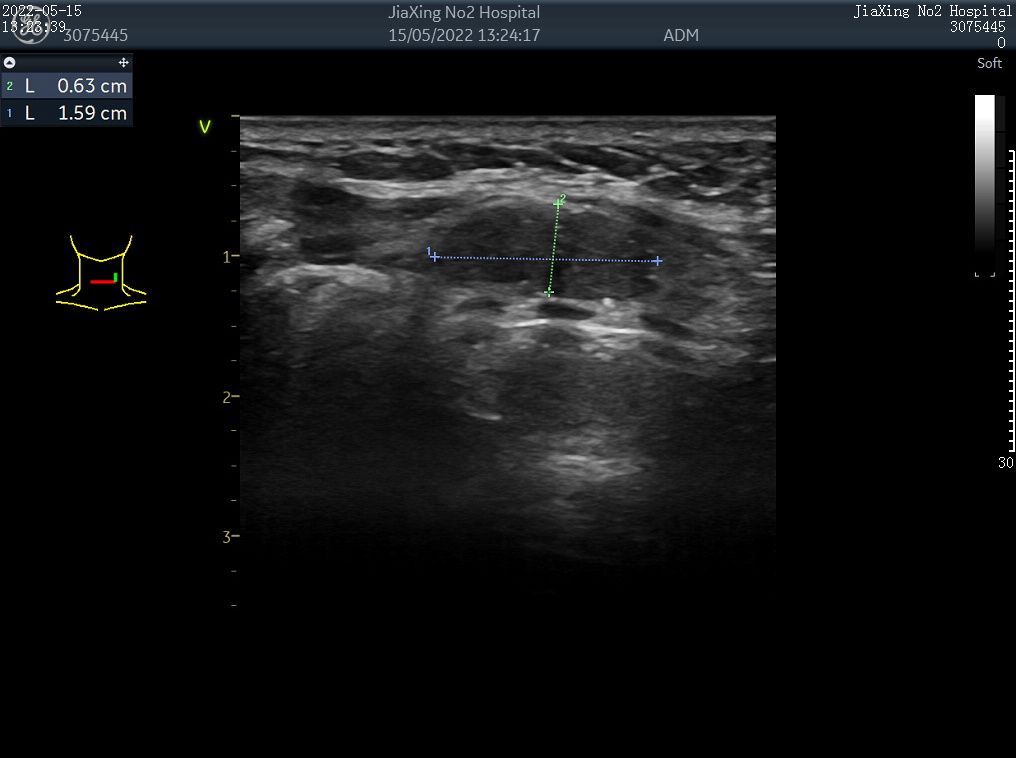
Ultrasound of the thyroid and neck.
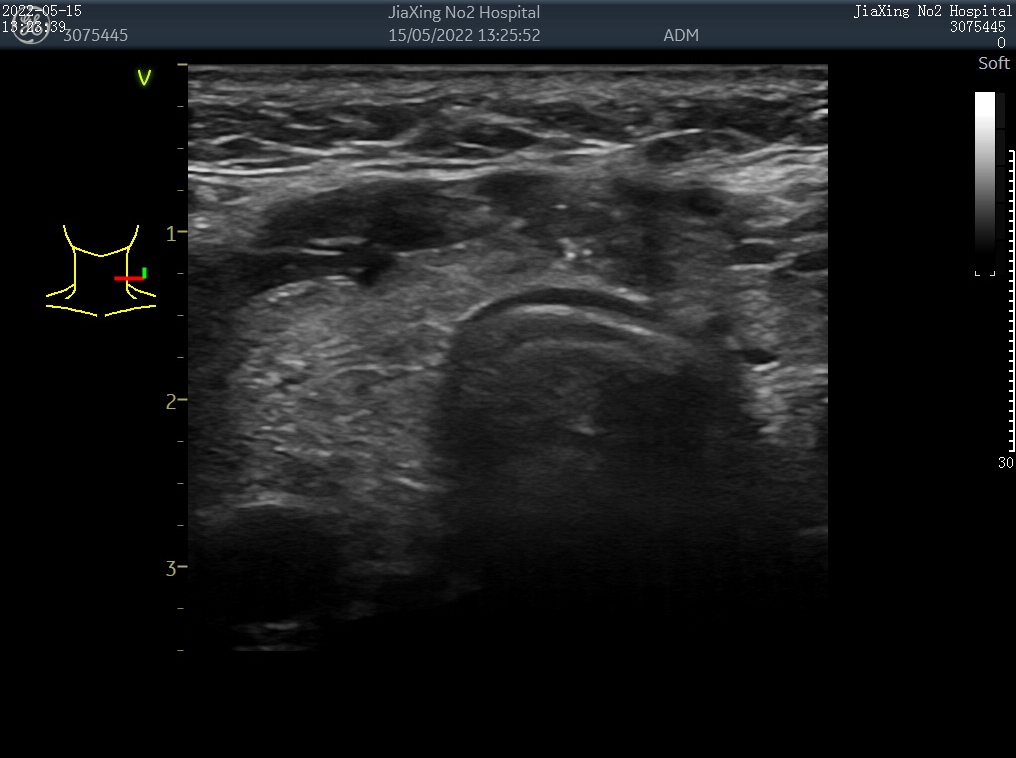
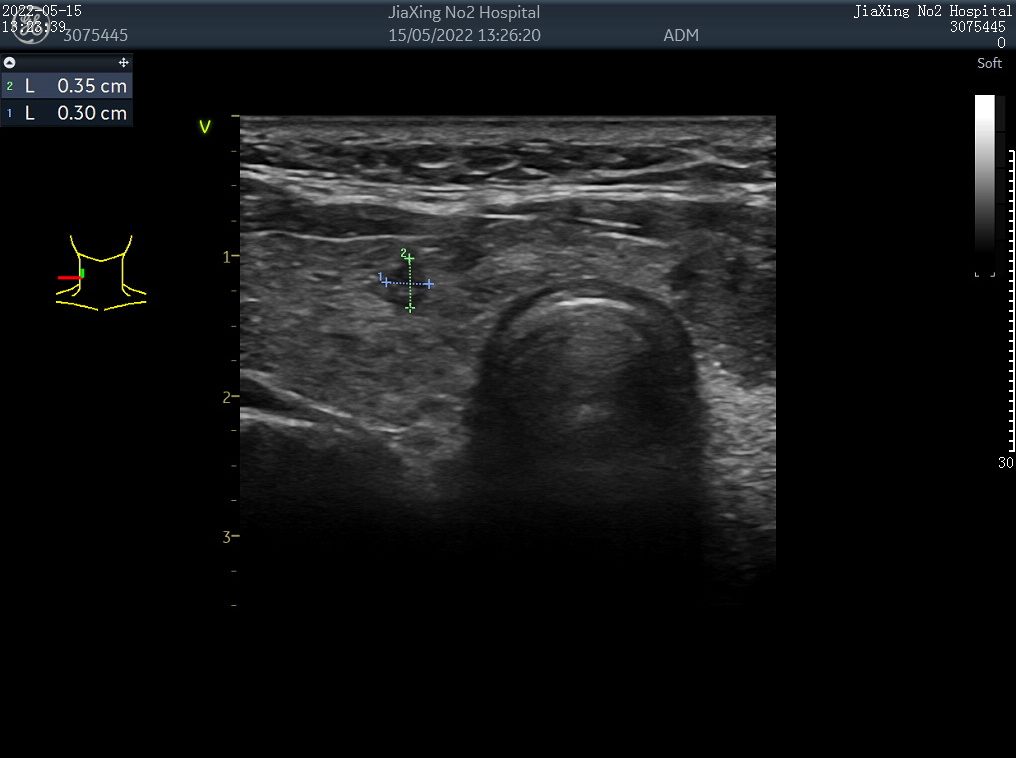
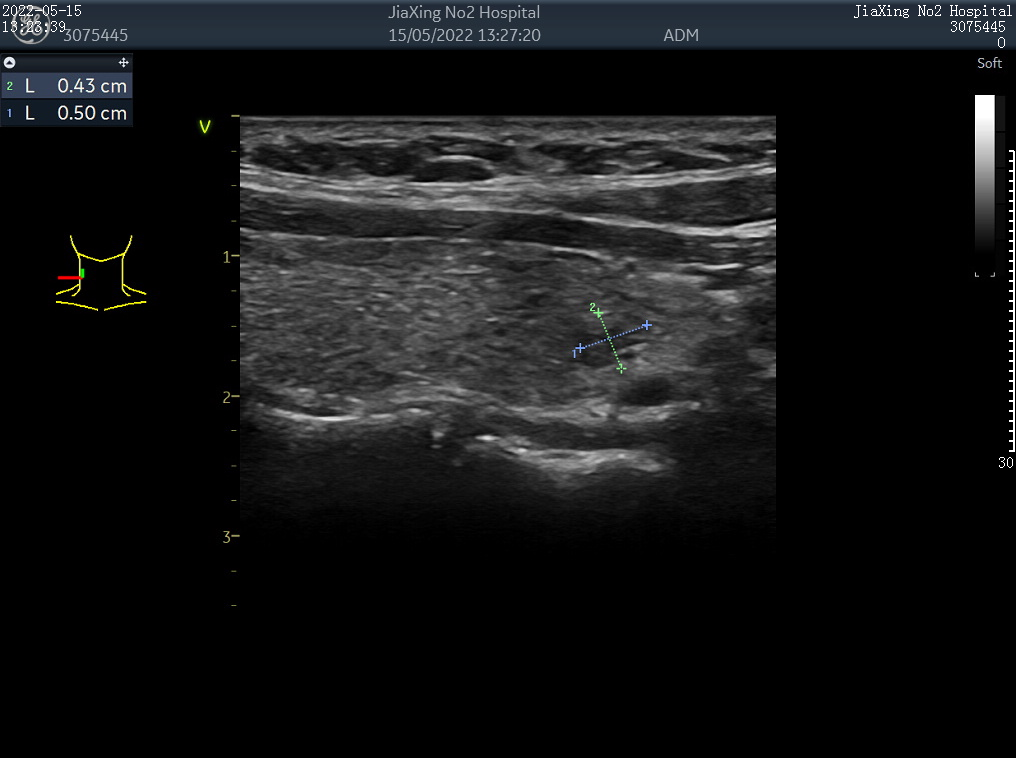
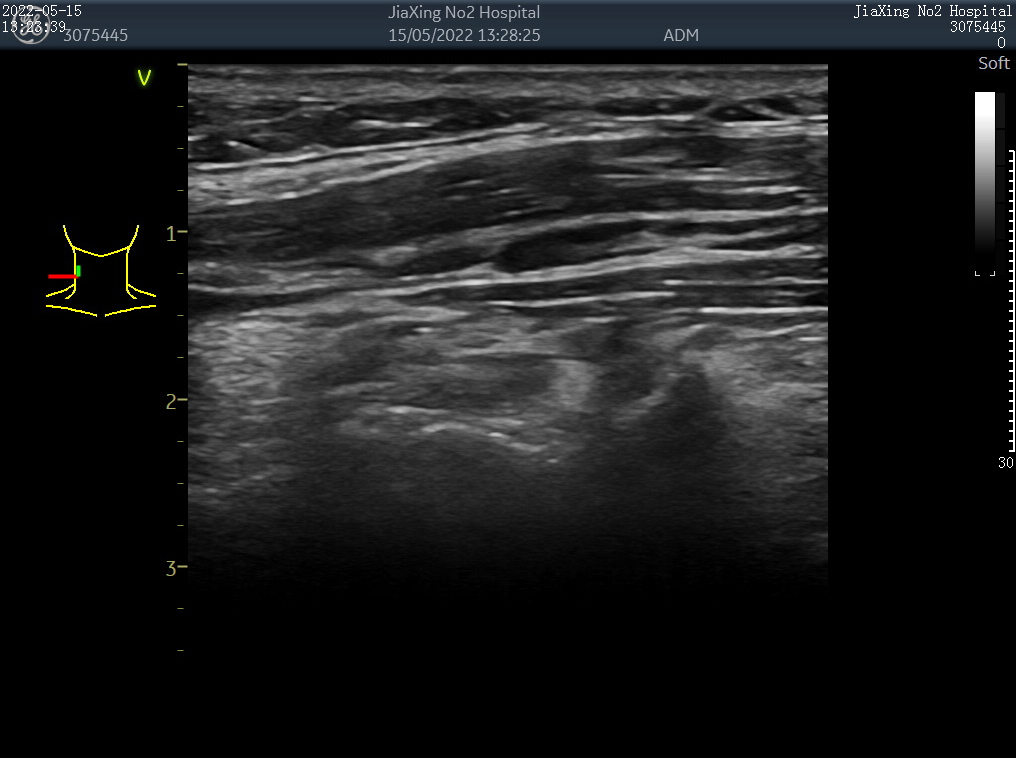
B-mode: all images. Transverse: images 2 and 3. Calipers on images 1, 3 and 4.
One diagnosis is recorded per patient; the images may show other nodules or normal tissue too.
Postoperative pathology: malignant.